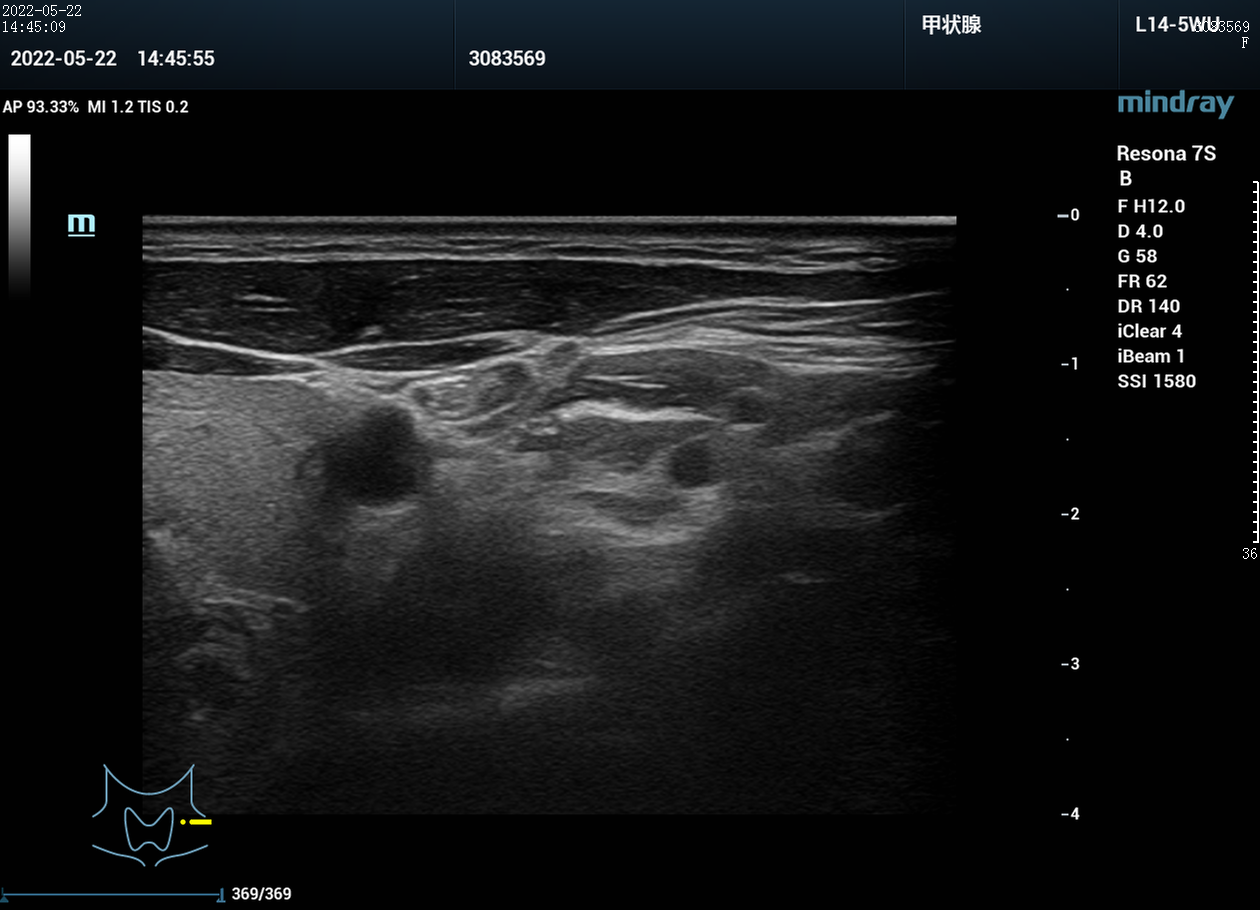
Ultrasound of the thyroid and neck.
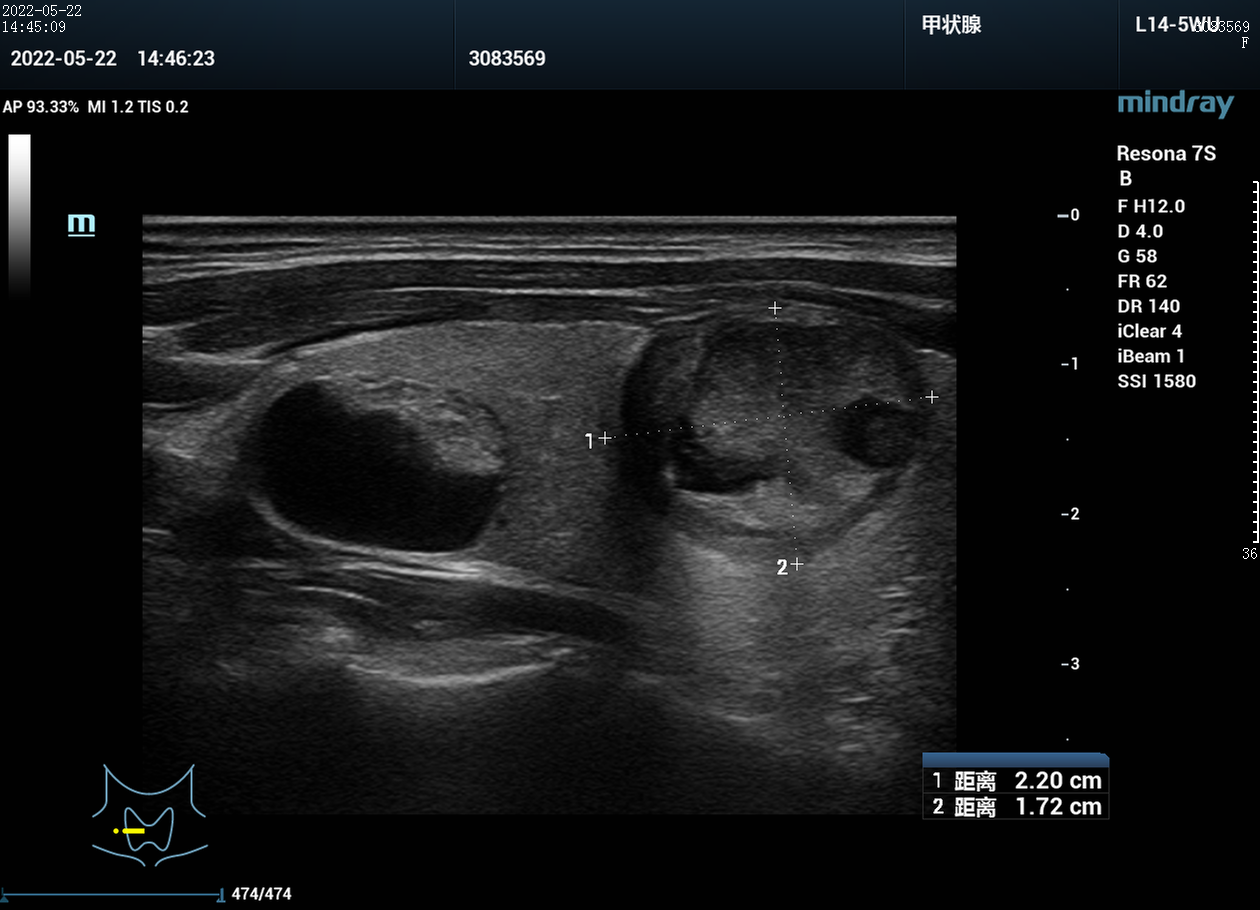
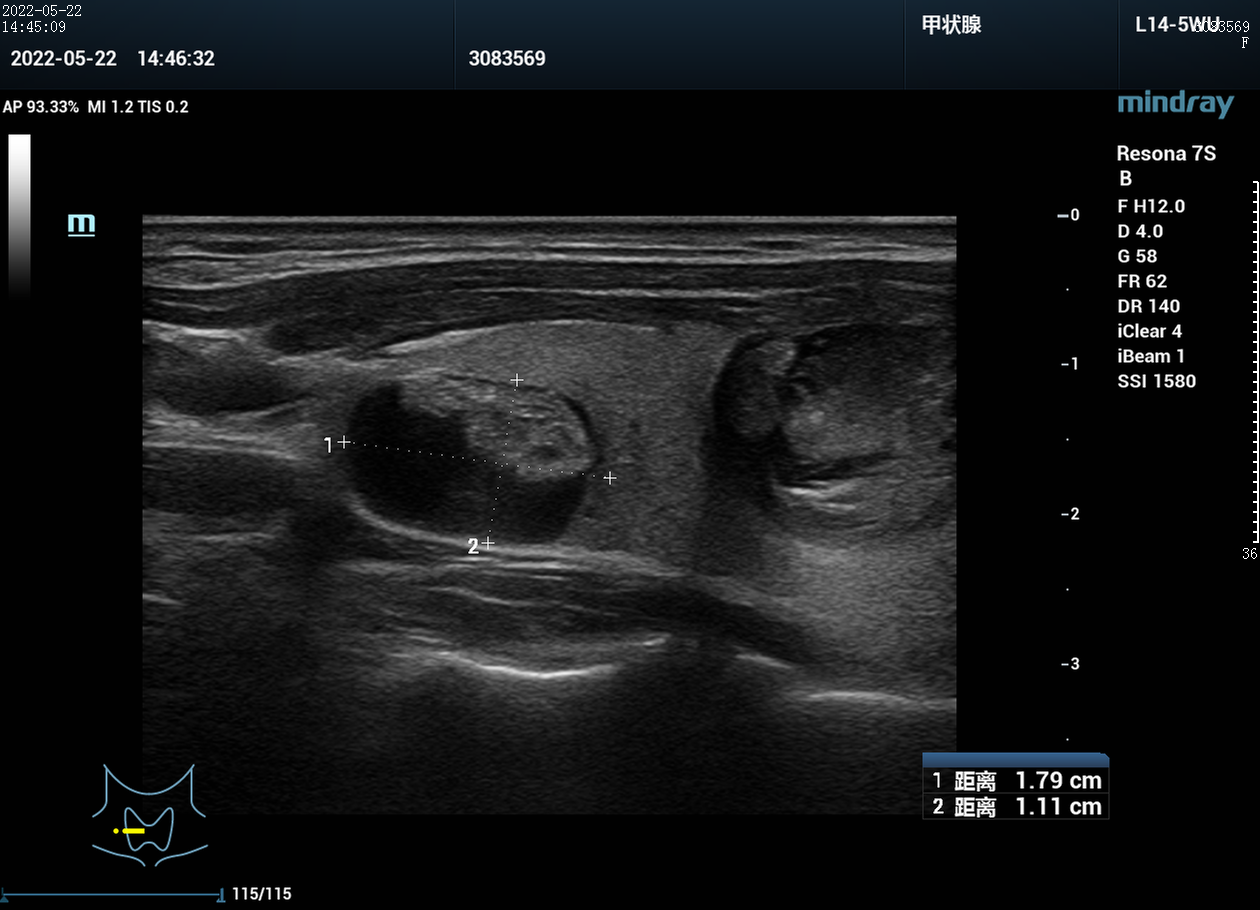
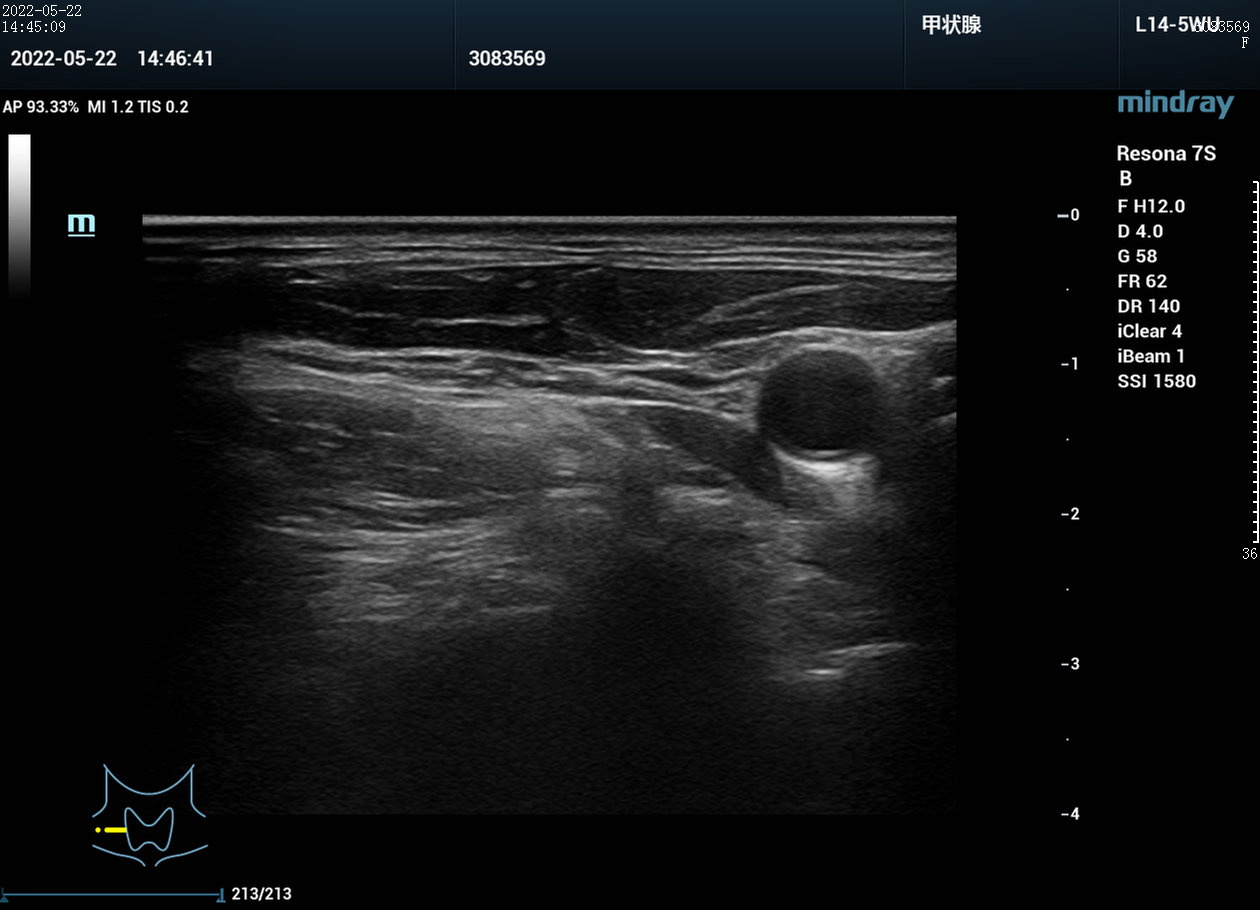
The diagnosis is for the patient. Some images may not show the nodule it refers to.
{"images": [{"image": 1, "mode": "B-mode", "plane": null, "calipers": false}, {"image": 2, "mode": "B-mode", "plane": null, "calipers": true}, {"image": 3, "mode": "B-mode", "plane": null, "calipers": true}, {"image": 4, "mode": "B-mode", "plane": null, "calipers": false}], "surgical_pathology": "malignant"}